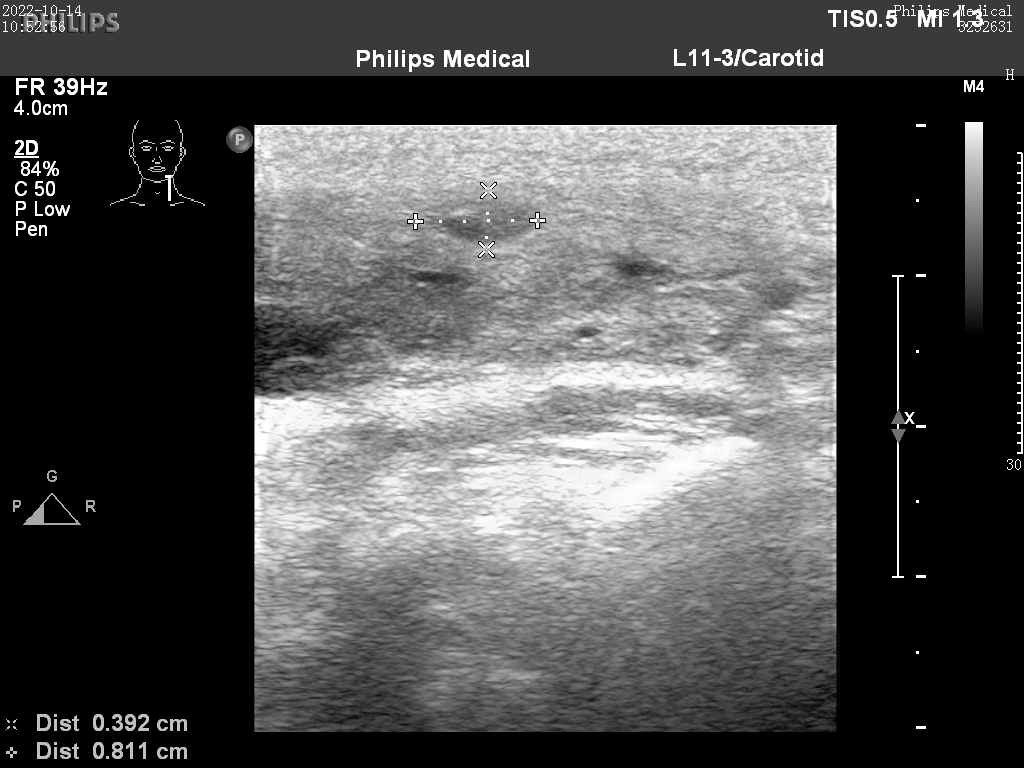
Thyroid and neck sonography.
Image 1: B-mode, calipers placed.
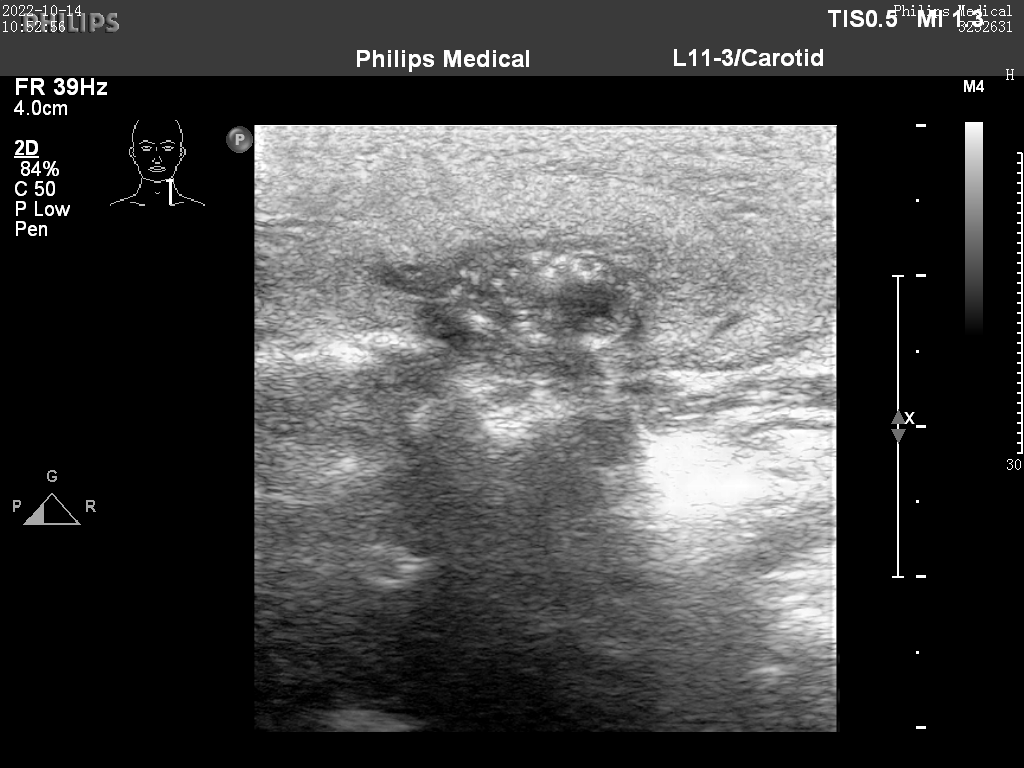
Image 2: B-mode.
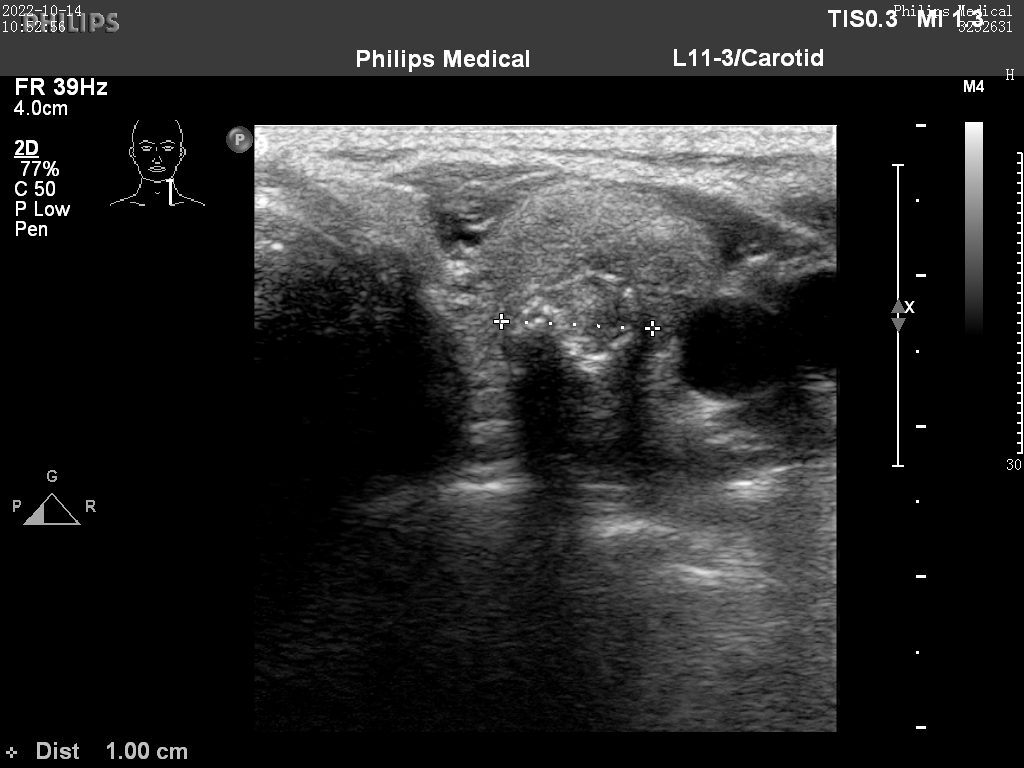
Image 3: B-mode, calipers placed.
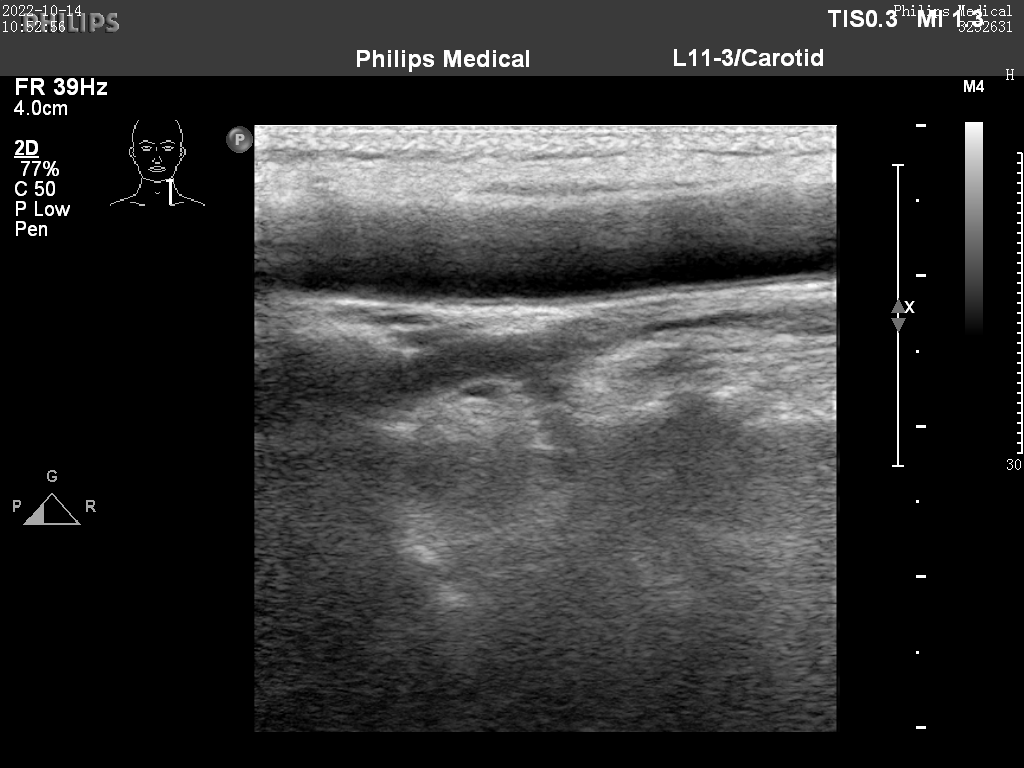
Image 4: B-mode.
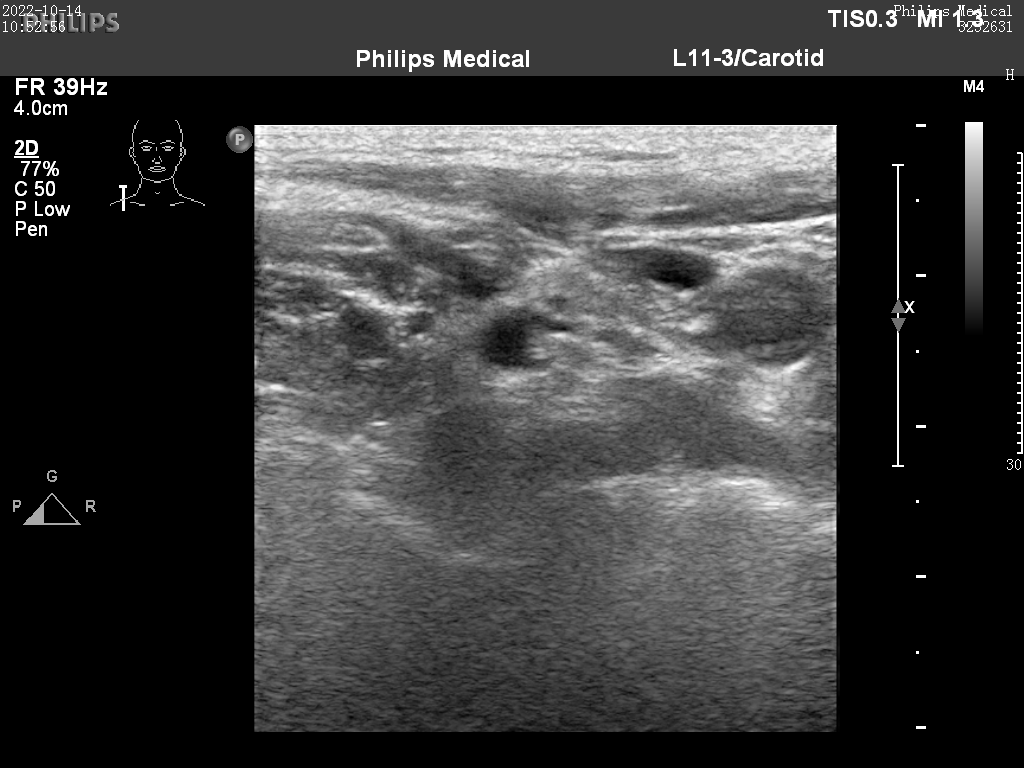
Image 5: B-mode.
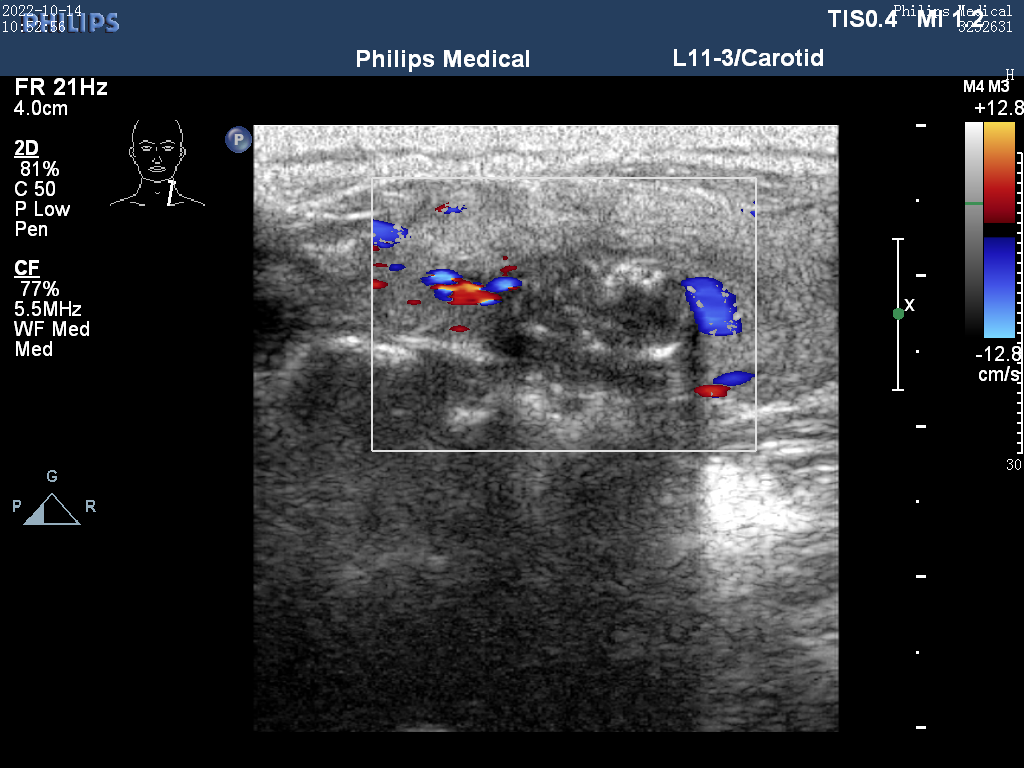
Image 6: Colour flow Doppler.
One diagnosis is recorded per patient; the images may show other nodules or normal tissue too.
The patient had thyroid surgery, and histology showed a malignant tumour.